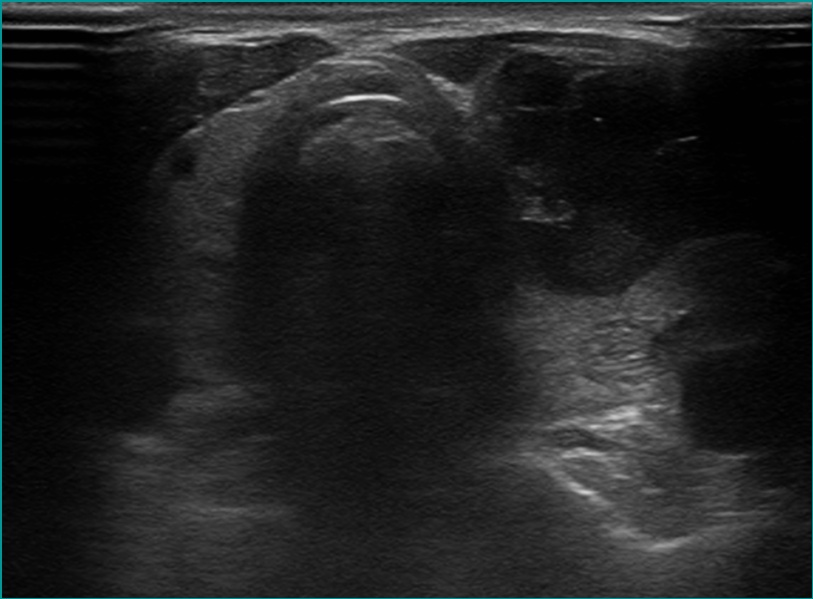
Neck ultrasound for thyroid disease.
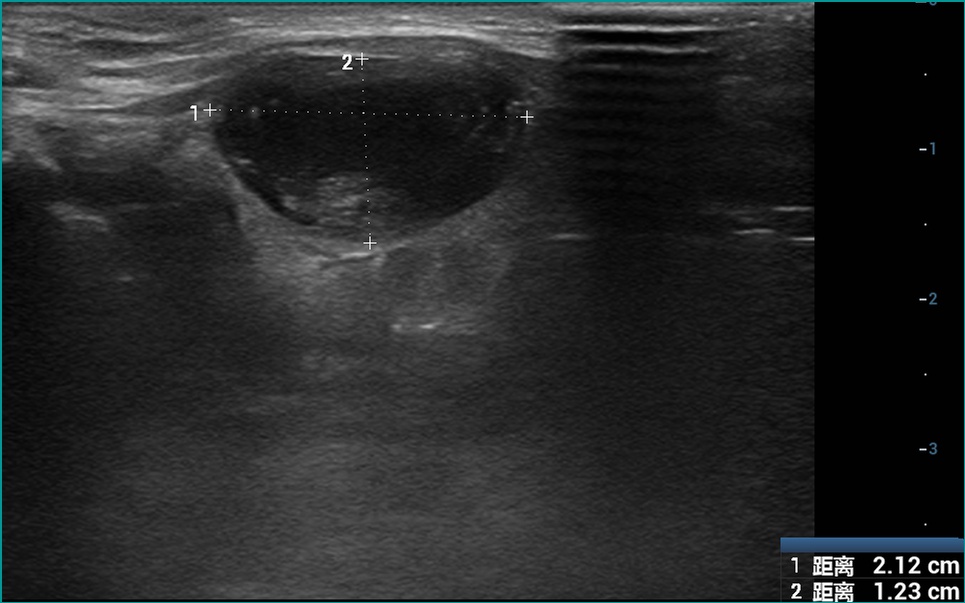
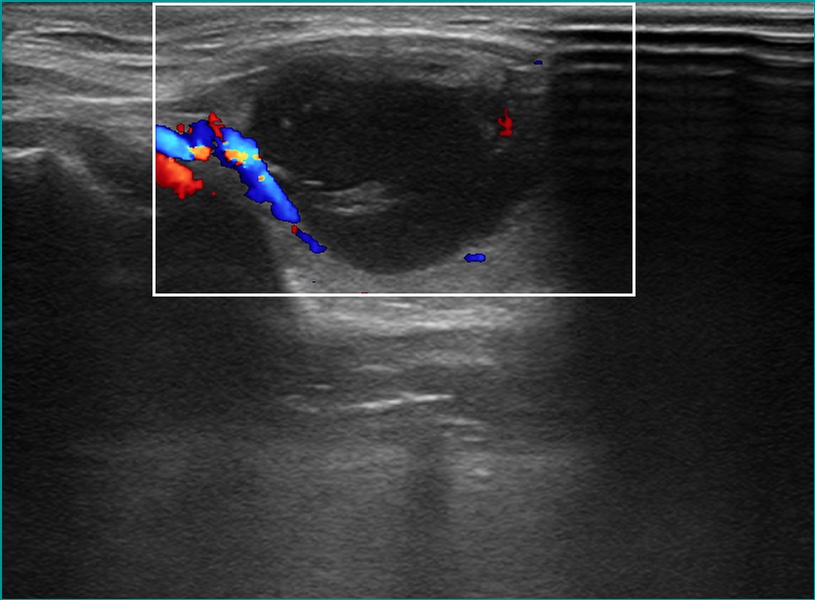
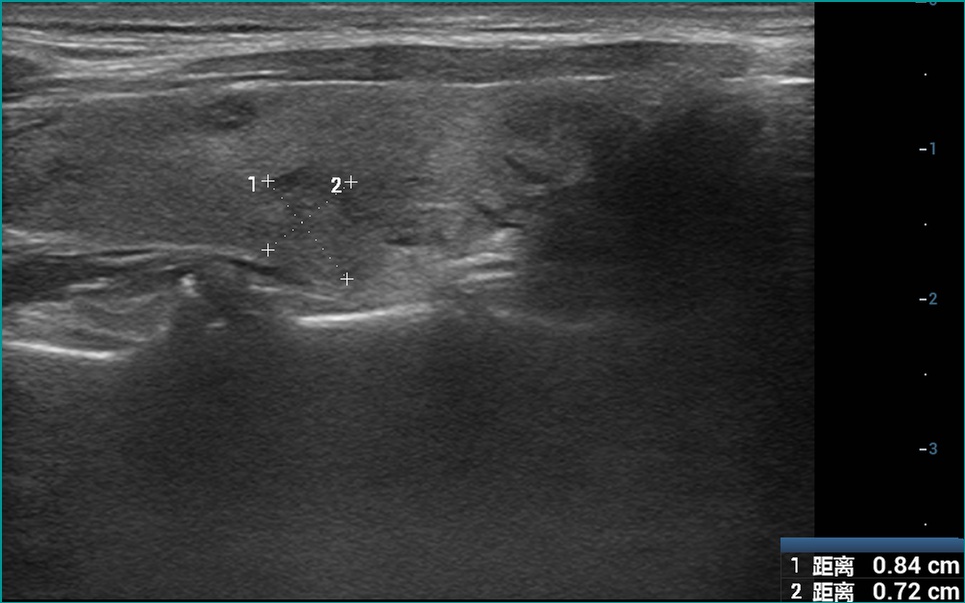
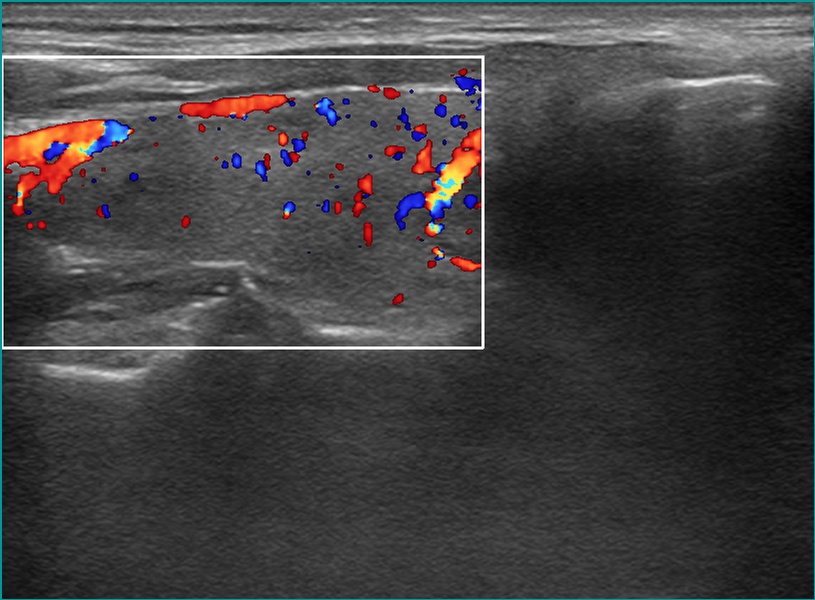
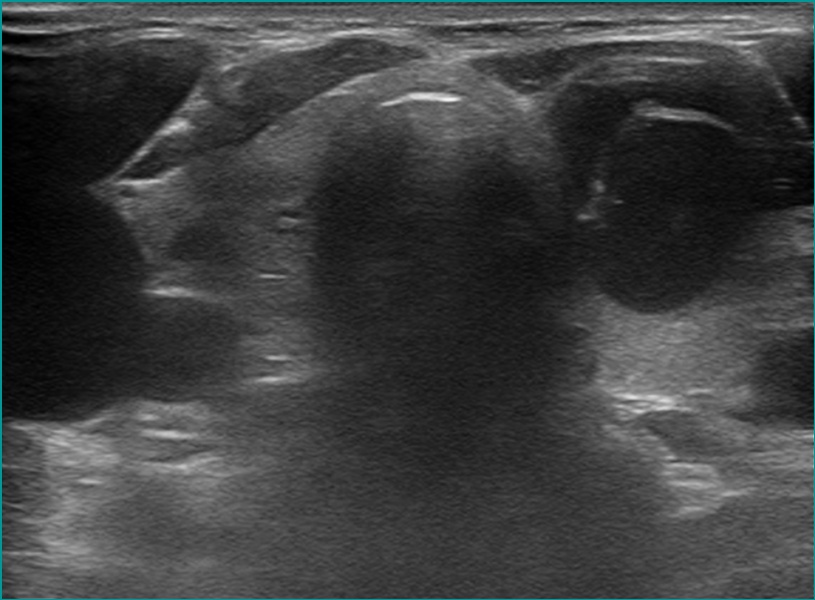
B-mode: images 1, 2, 4 and 6. Colour Doppler: images 3 and 5. Transverse: images 1 and 6. Longitudinal: images 4 and 5. Calipers are placed on images 2 and 4.
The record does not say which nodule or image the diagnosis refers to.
Pathology outcome: benign.